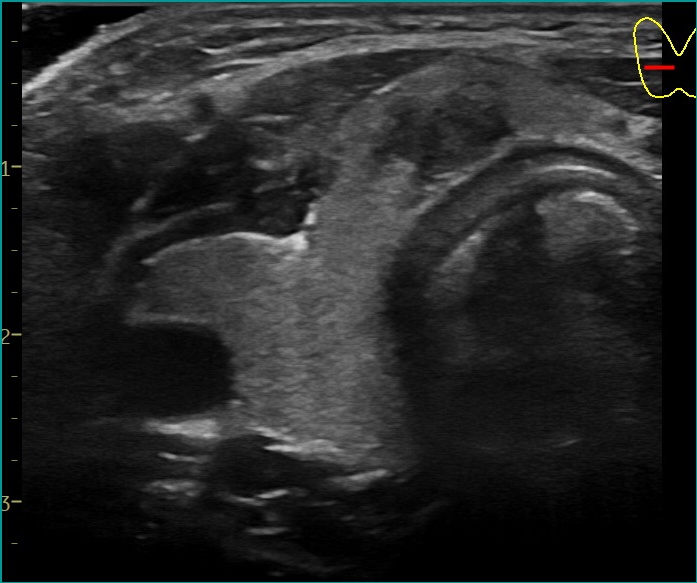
Ultrasound of the thyroid and neck.
Image 1: B-mode, transverse.
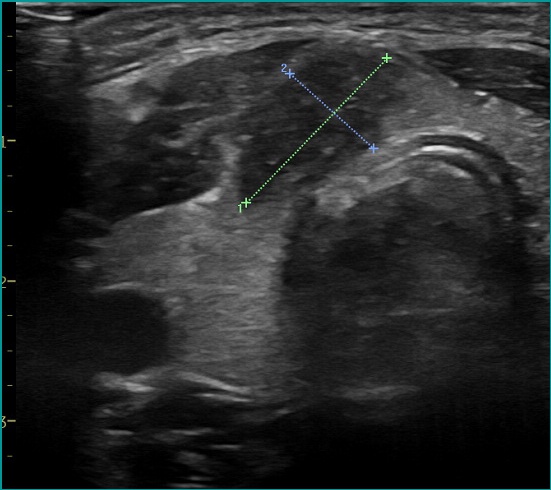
Image 2: B-mode, transverse, calipers placed.
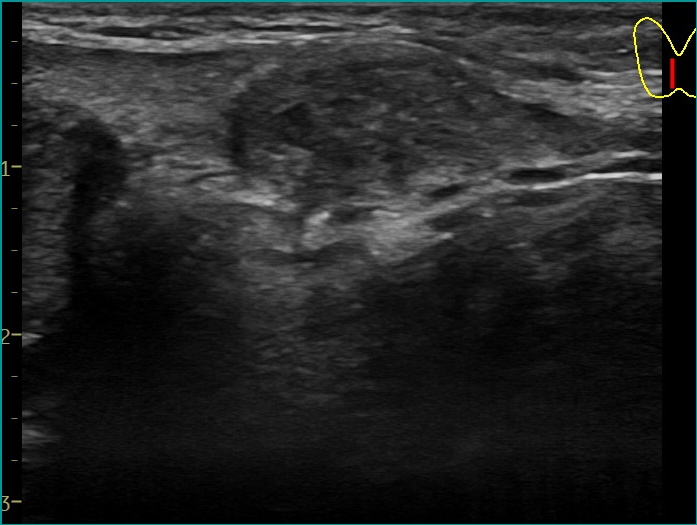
Image 3: B-mode, longitudinal.
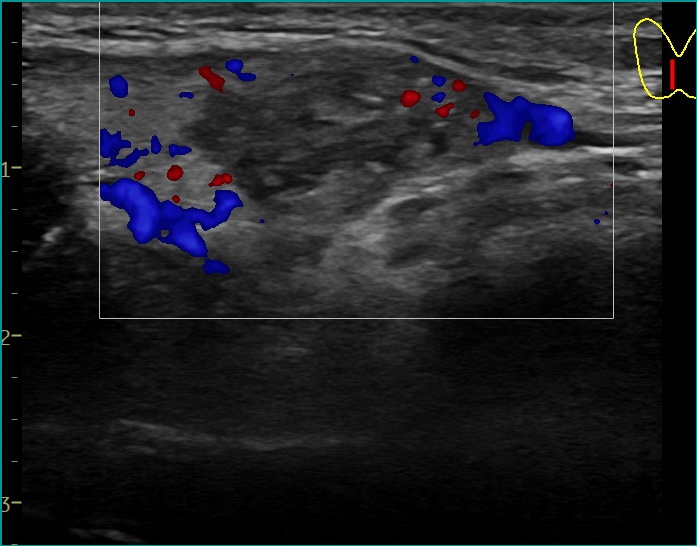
Image 4: Colour flow Doppler, longitudinal.
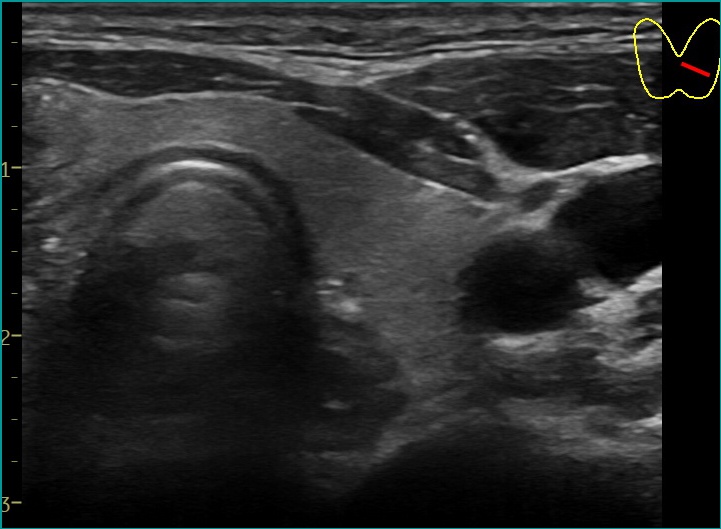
Image 5: B-mode.
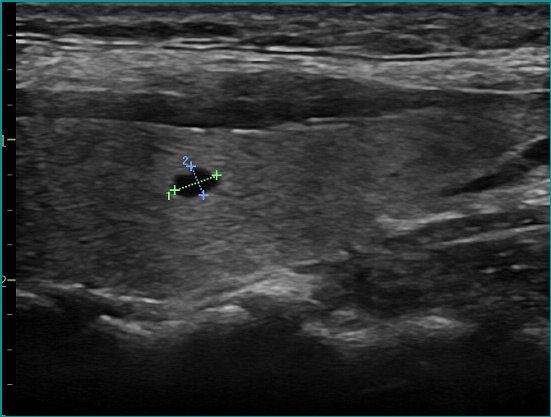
Image 6: B-mode, longitudinal, calipers placed.
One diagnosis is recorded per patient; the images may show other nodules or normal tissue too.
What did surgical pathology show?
Malignant.